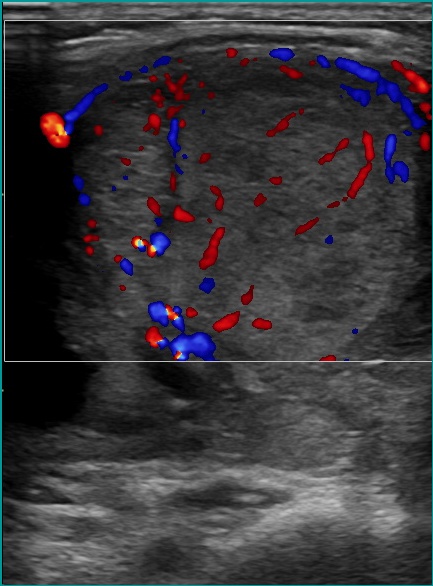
Neck ultrasound for thyroid disease.
Image 1: Colour Doppler.
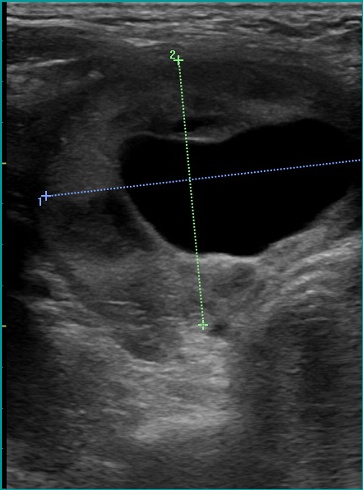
Image 2: B-mode, with calipers.
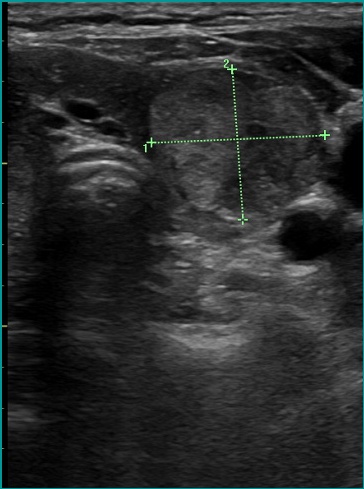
Image 3: B-mode, transverse, with calipers.
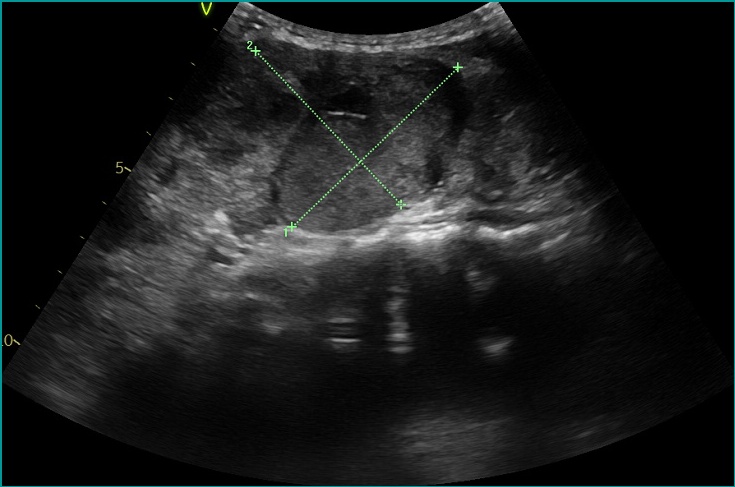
Image 4: B-mode, with calipers.
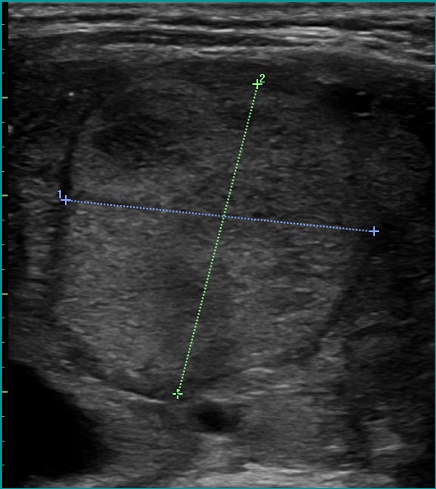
Image 5: B-mode, with calipers.
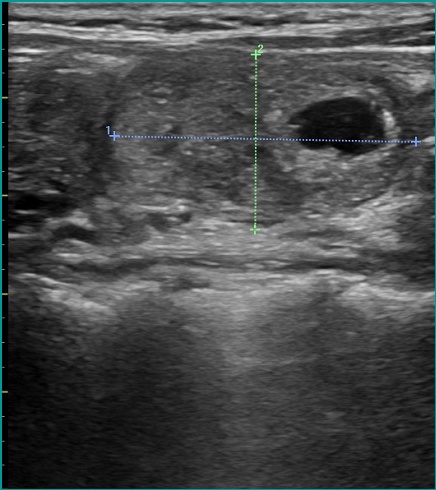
Image 6: B-mode, longitudinal, with calipers.
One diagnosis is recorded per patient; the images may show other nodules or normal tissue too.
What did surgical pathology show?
The patient had thyroid surgery, and histology showed benign disease.